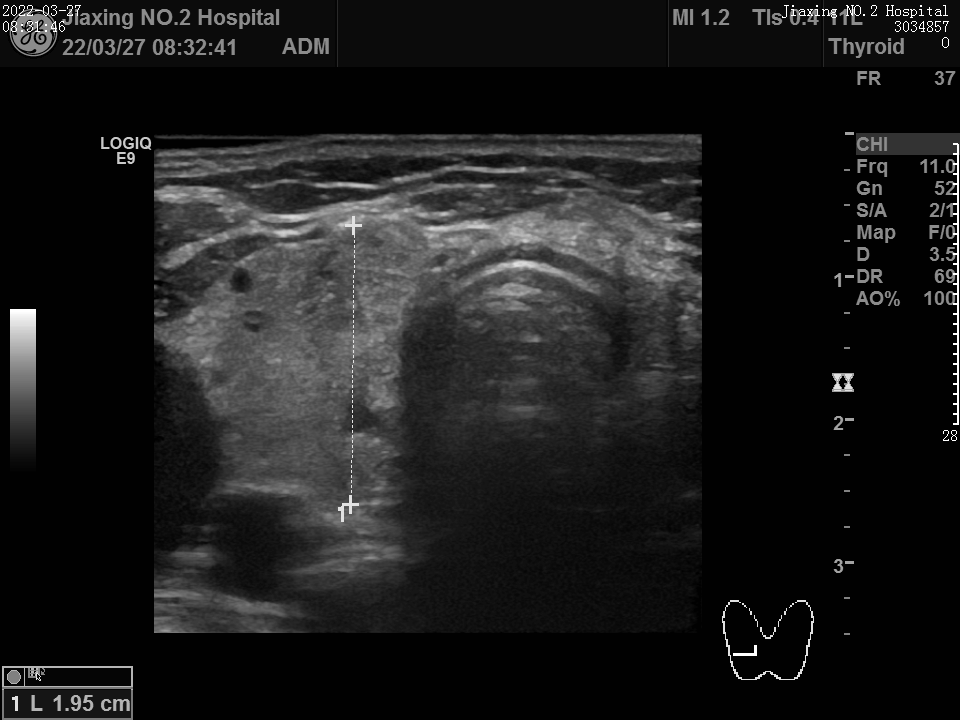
Thyroid and neck sonography.
Image 1: Grey-scale, transverse, calipers placed.
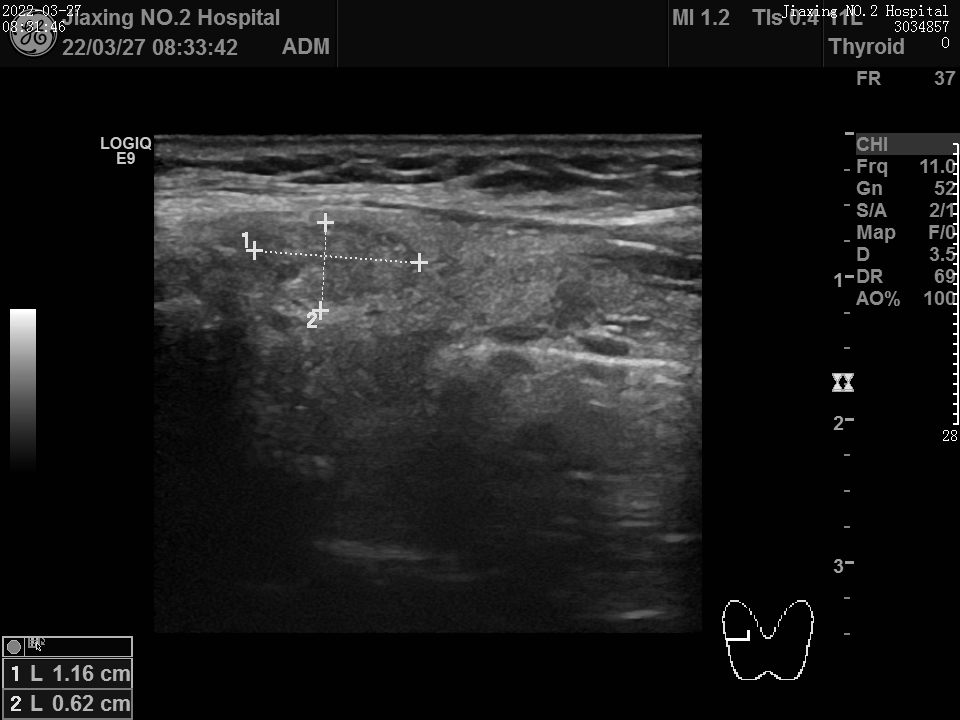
Image 2: Grey-scale, calipers placed.
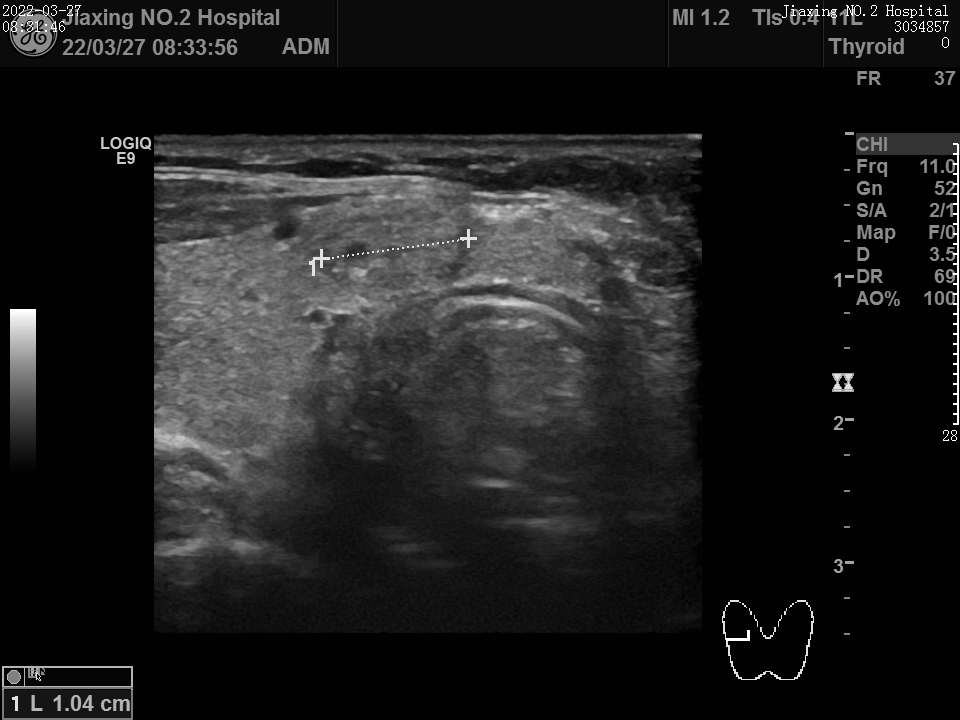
Image 3: Grey-scale, transverse, calipers placed.
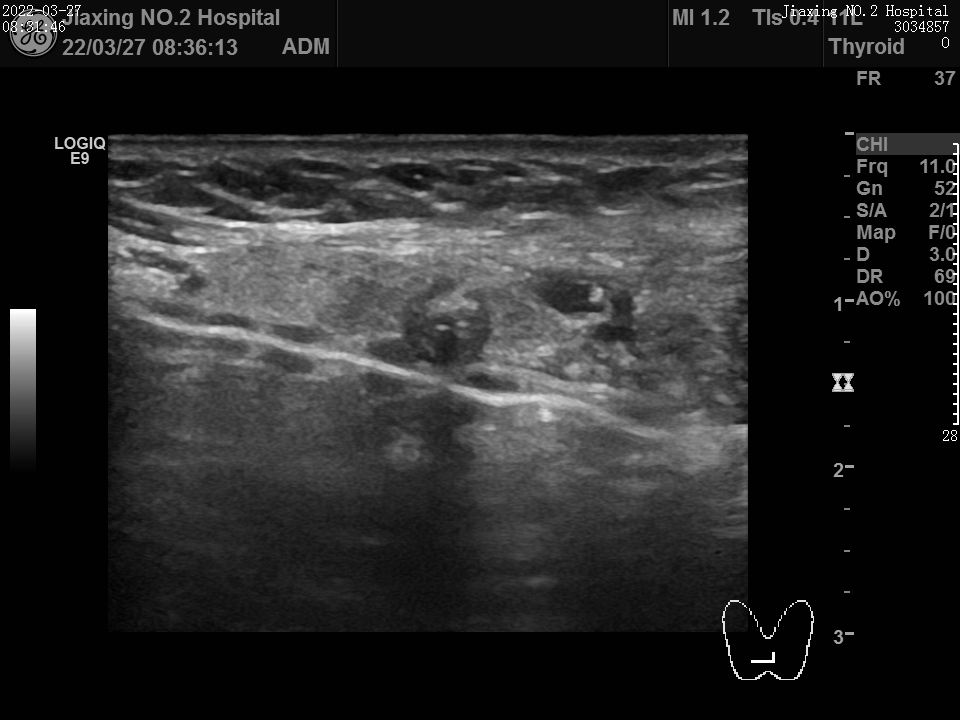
Image 4: Grey-scale.
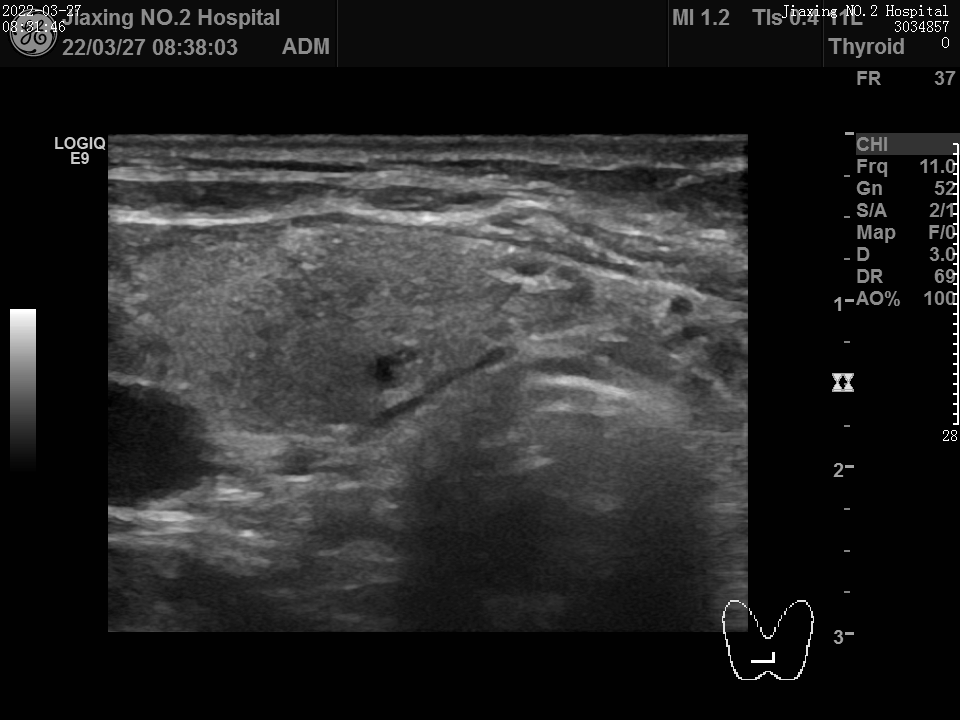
Image 5: Grey-scale, transverse.
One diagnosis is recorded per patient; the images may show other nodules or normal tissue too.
Pathology outcome: benign.